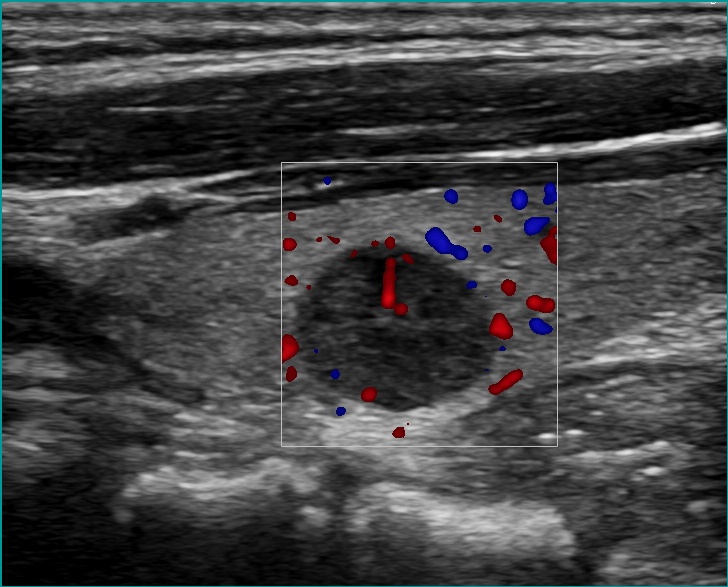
Ultrasound of the thyroid and neck.
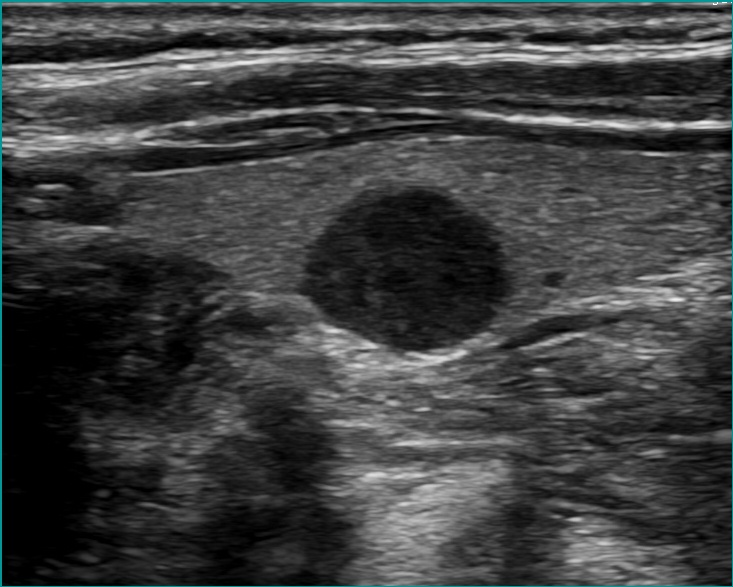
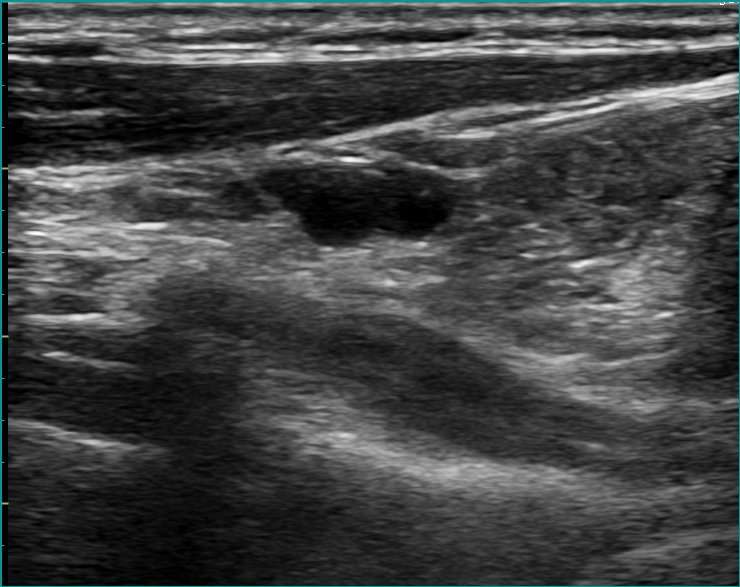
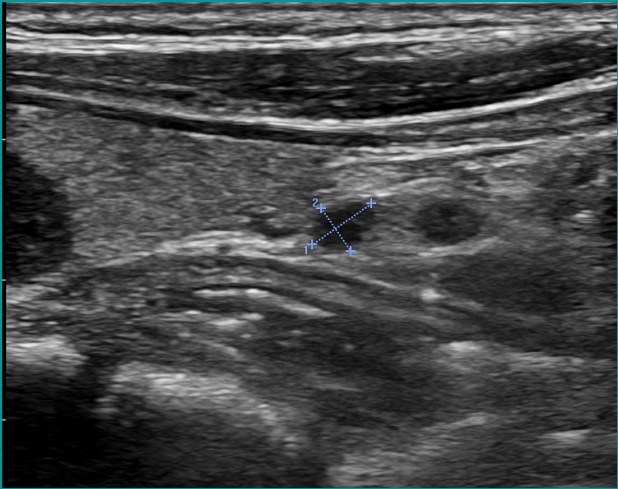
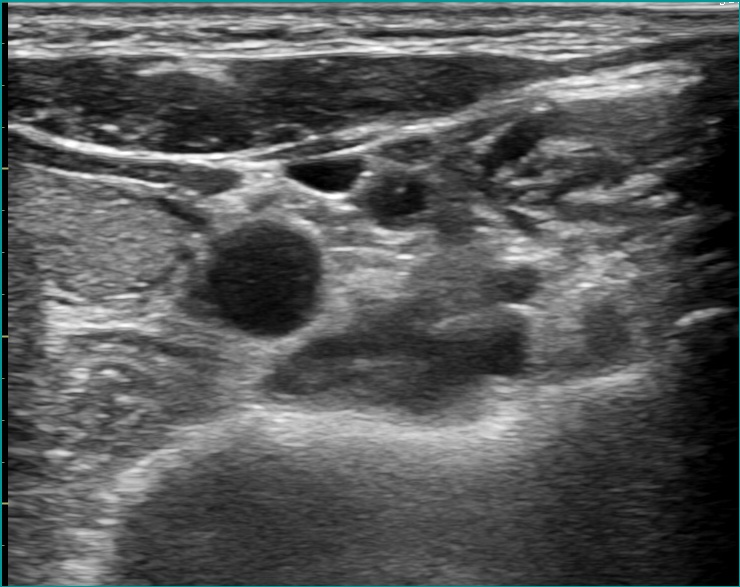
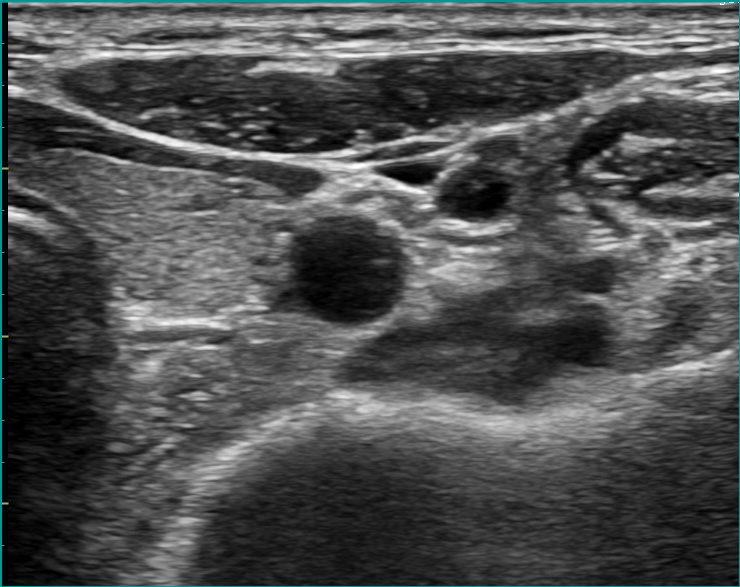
B-mode: images 2, 3, 4, 5 and 6. Colour flow Doppler: image 1. Transverse: image 6. Longitudinal: images 1 and 4. Calipers are placed on image 4.
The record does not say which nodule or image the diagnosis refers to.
The thyroid tissue removed at surgery was malignant on histology.